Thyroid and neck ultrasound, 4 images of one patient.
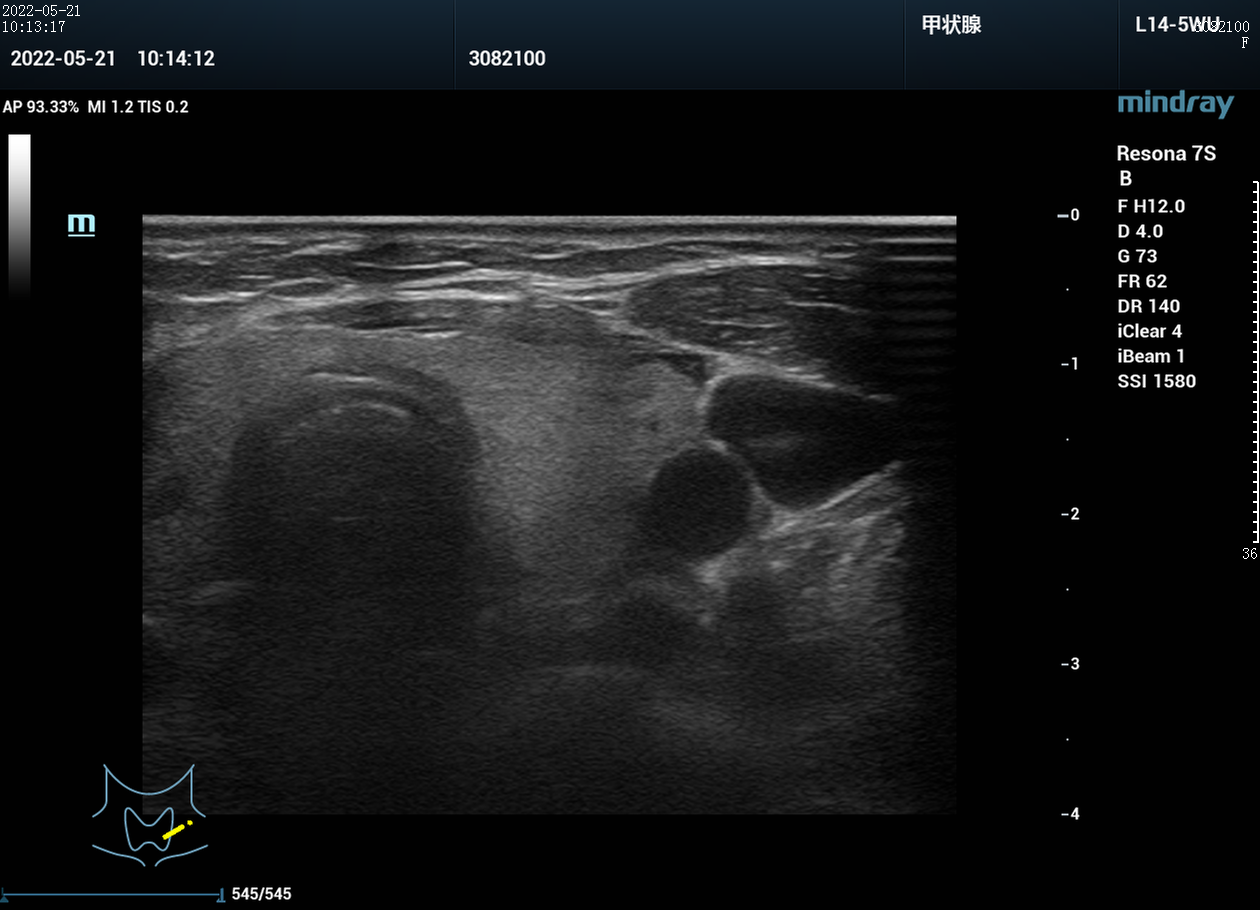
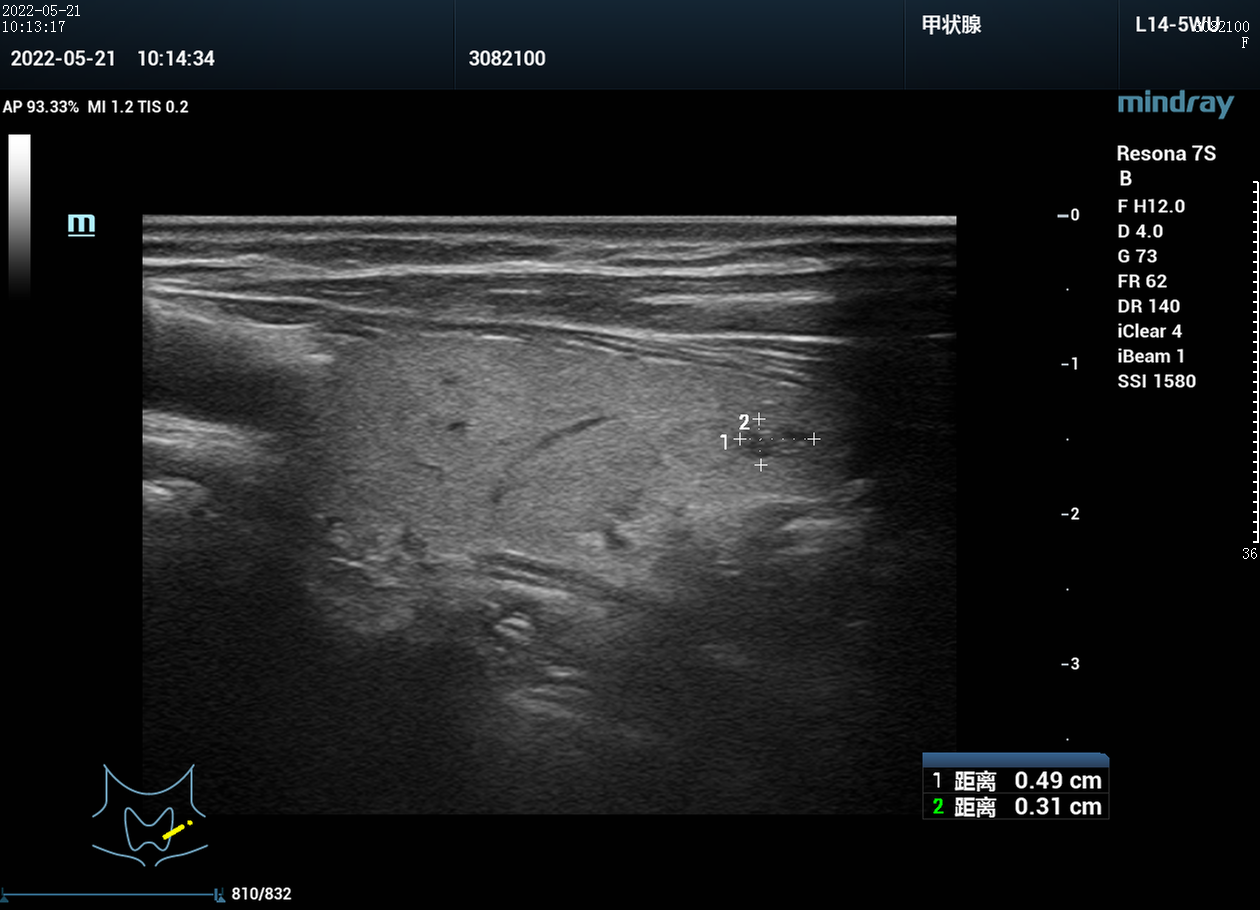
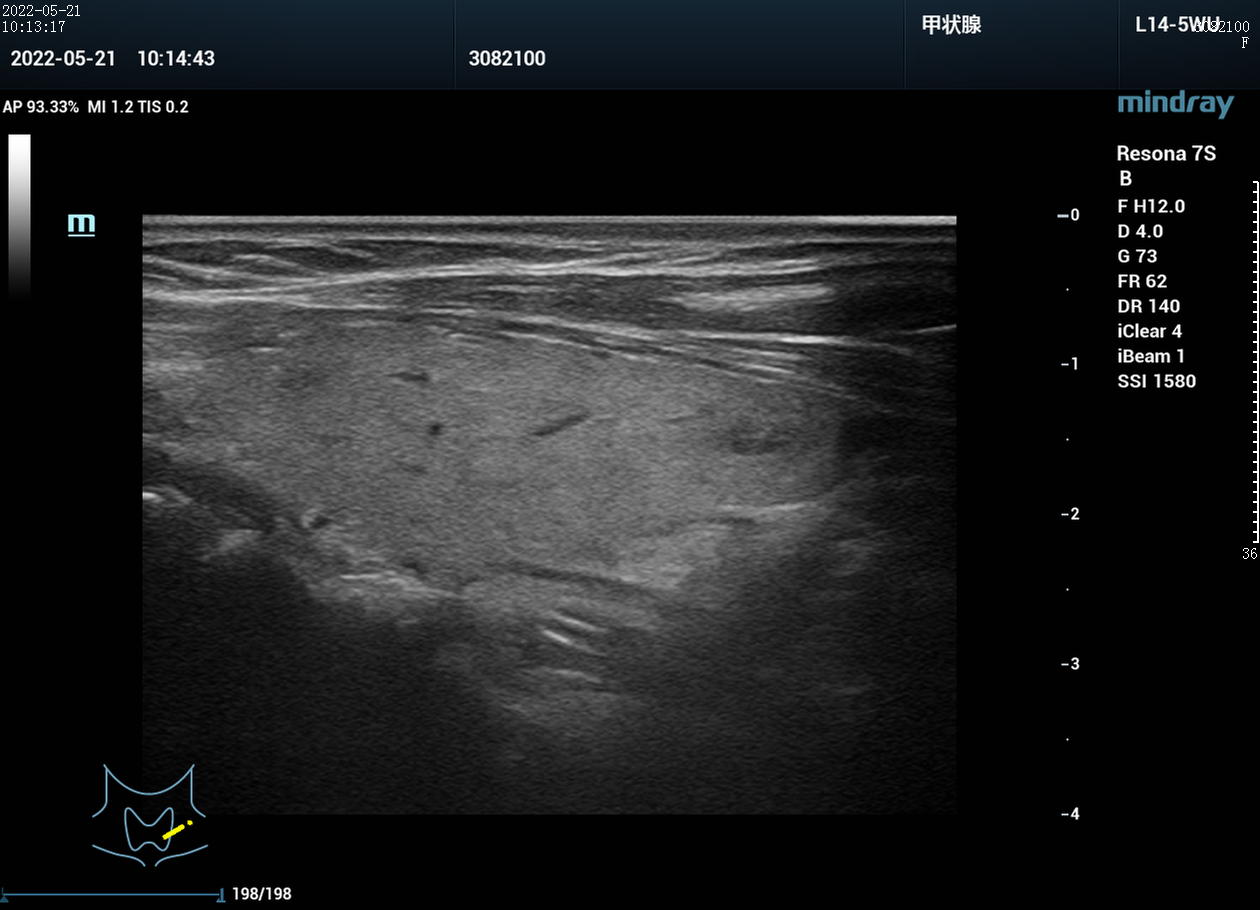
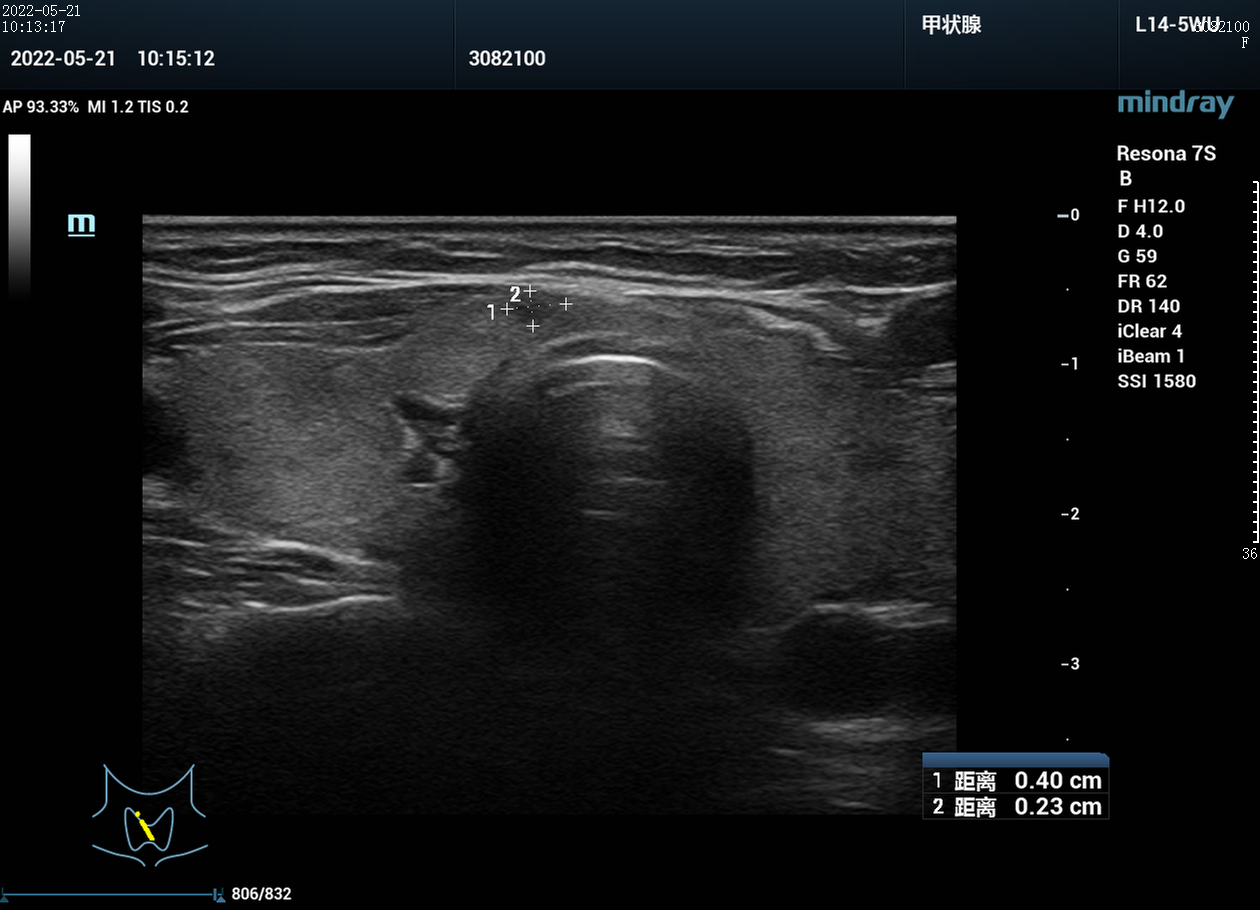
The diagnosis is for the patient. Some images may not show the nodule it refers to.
{"images": [{"image": 1, "mode": "B-mode", "plane": null, "calipers": false}, {"image": 2, "mode": "B-mode", "plane": null, "calipers": true}, {"image": 3, "mode": "B-mode", "plane": null, "calipers": false}, {"image": 4, "mode": "B-mode", "plane": null, "calipers": true}], "surgical_pathology": "malignant"}